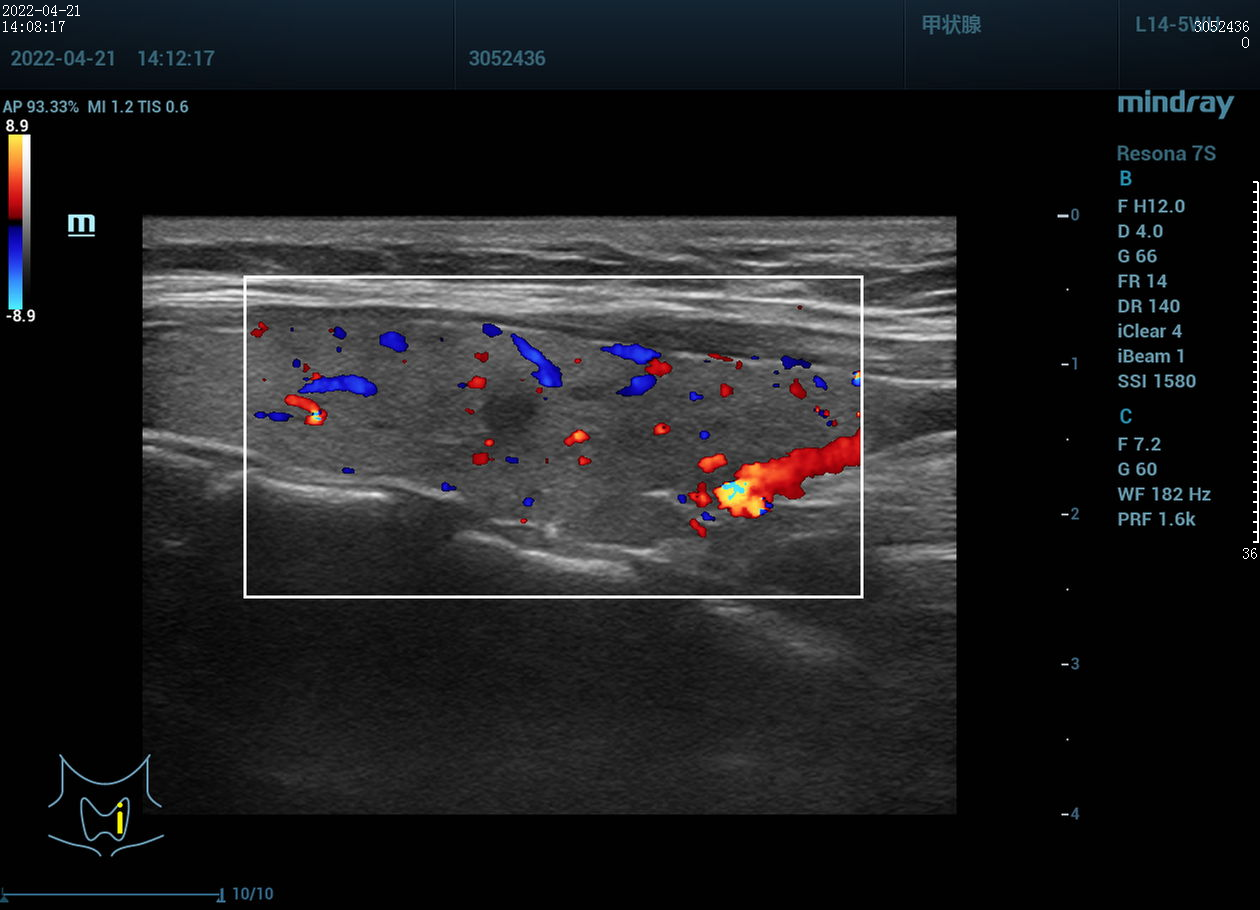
Ultrasound of the thyroid and neck.
Image 1: Colour flow Doppler, longitudinal.
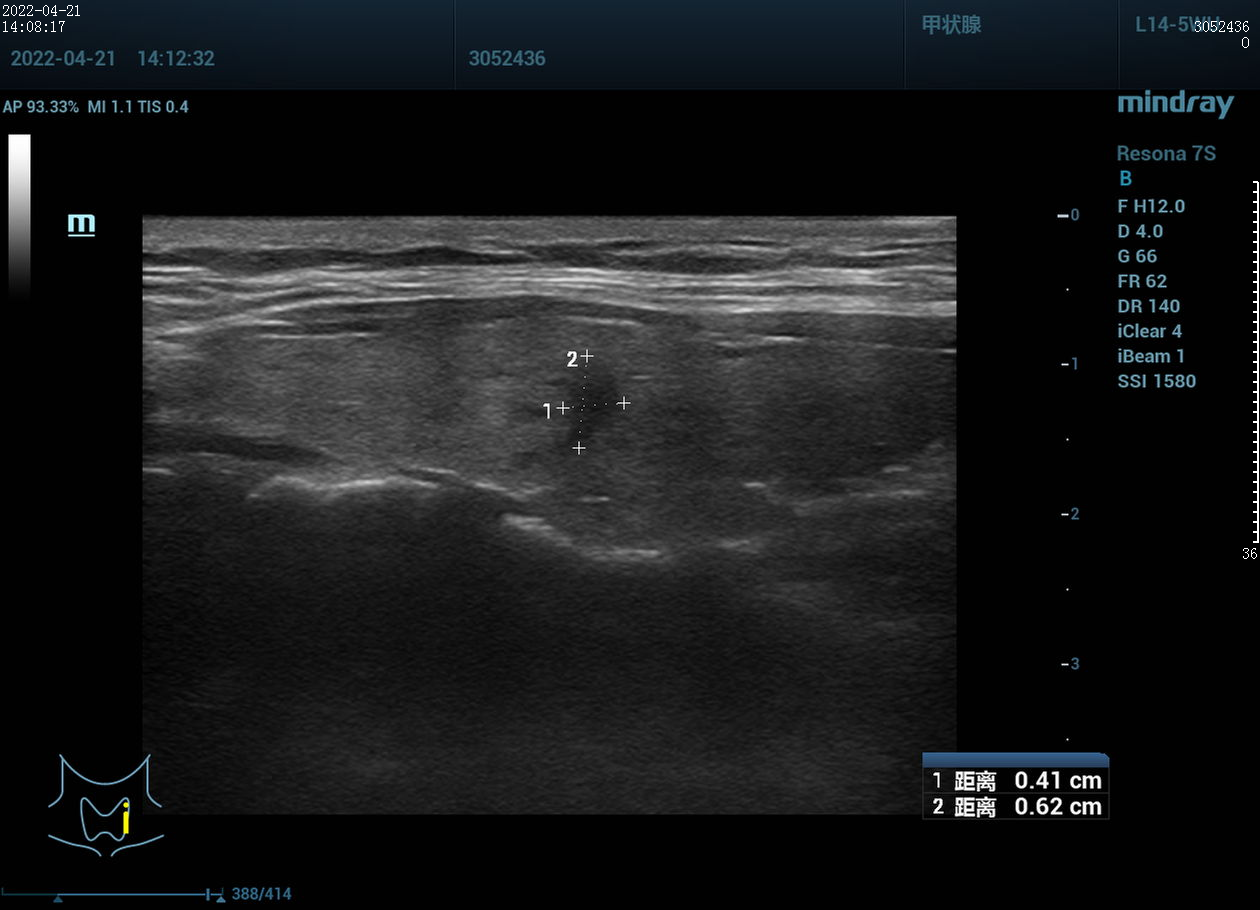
Image 2: B-mode, longitudinal, with calipers.
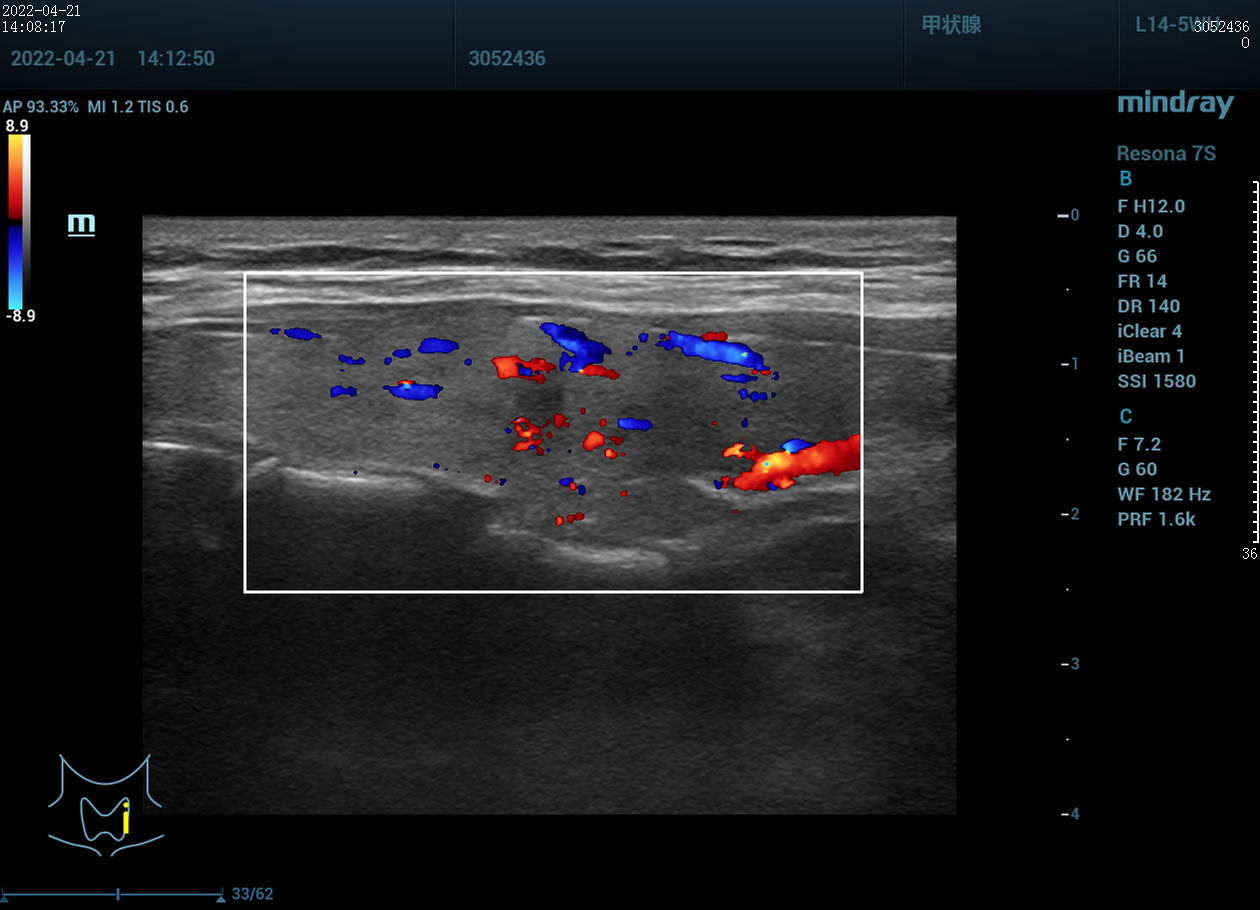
Image 3: Colour flow Doppler, longitudinal.
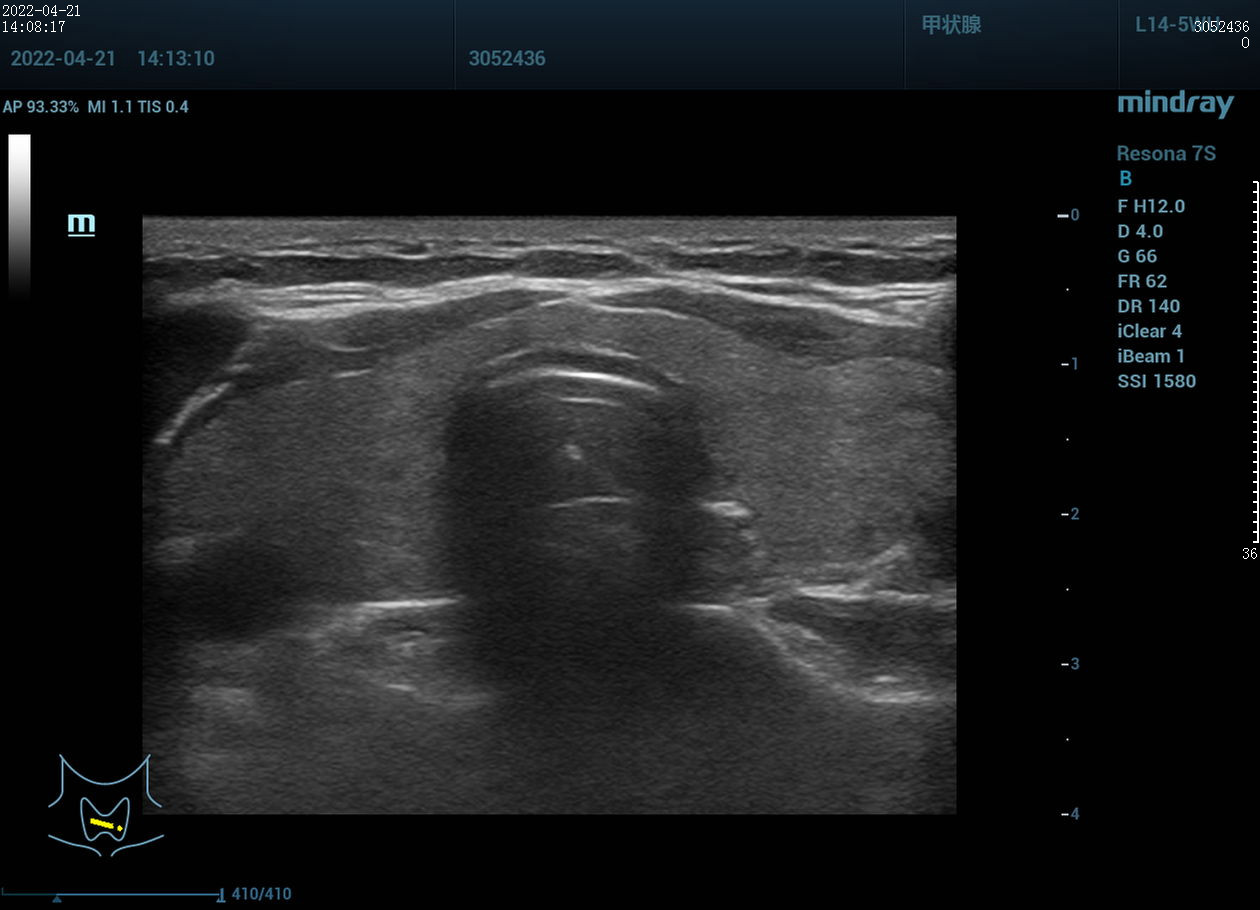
Image 4: B-mode, transverse.
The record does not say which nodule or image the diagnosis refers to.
Postoperative pathology: malignant.